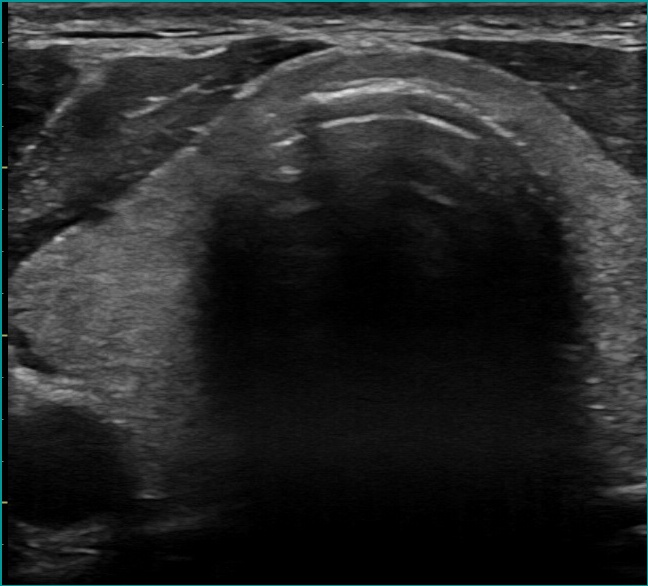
Thyroid ultrasound examination.
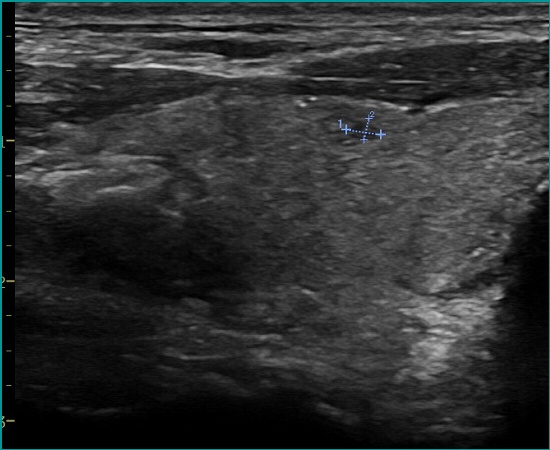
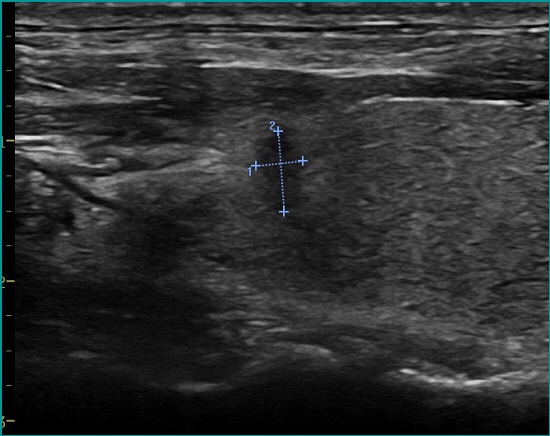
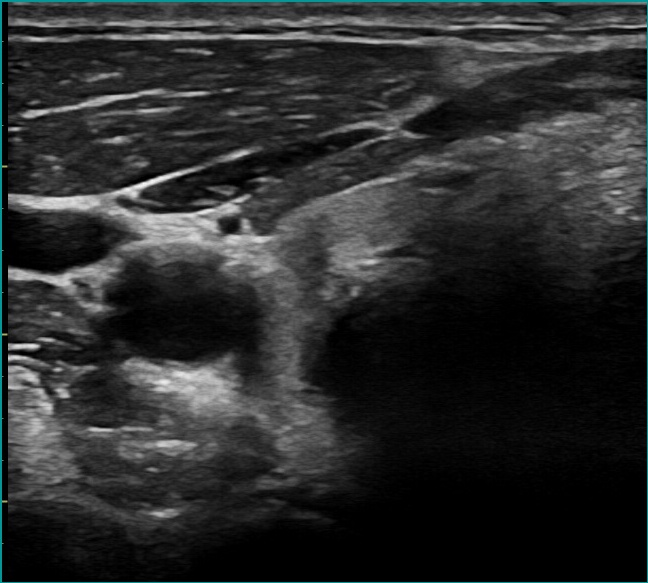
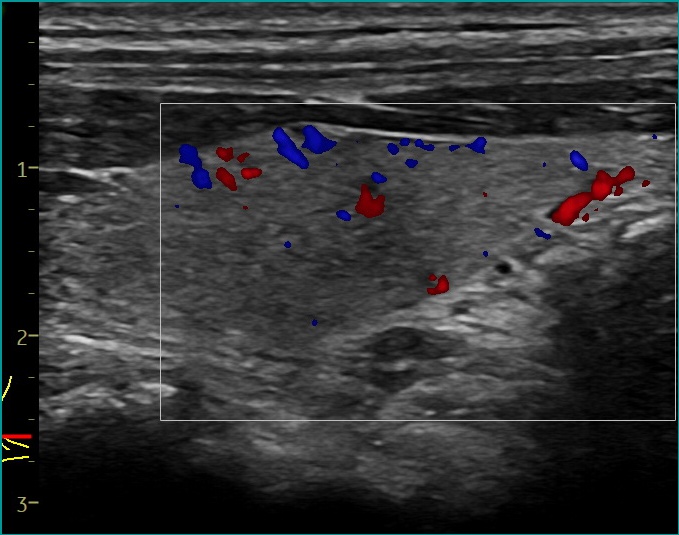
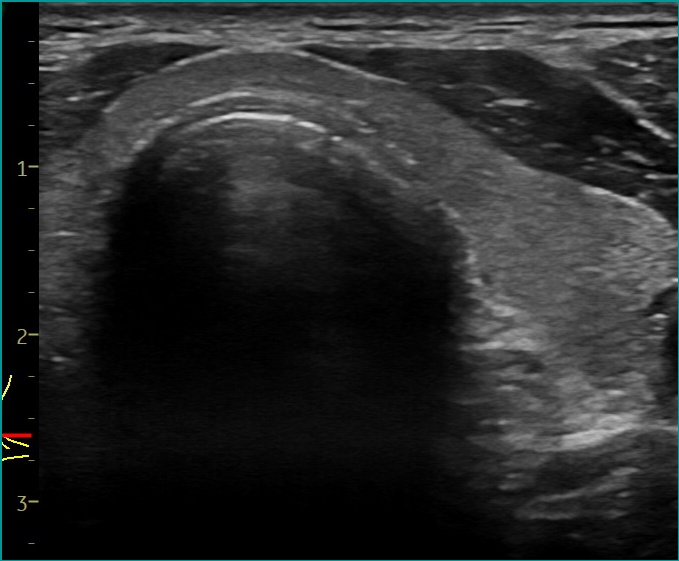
Grey-scale: images 1, 2, 3, 4 and 6. Colour flow Doppler: image 5. Transverse: images 1, 4 and 6. Longitudinal: images 3 and 5. Calipers are placed on images 2 and 3.
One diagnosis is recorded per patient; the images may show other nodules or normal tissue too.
Surgical histology: malignant.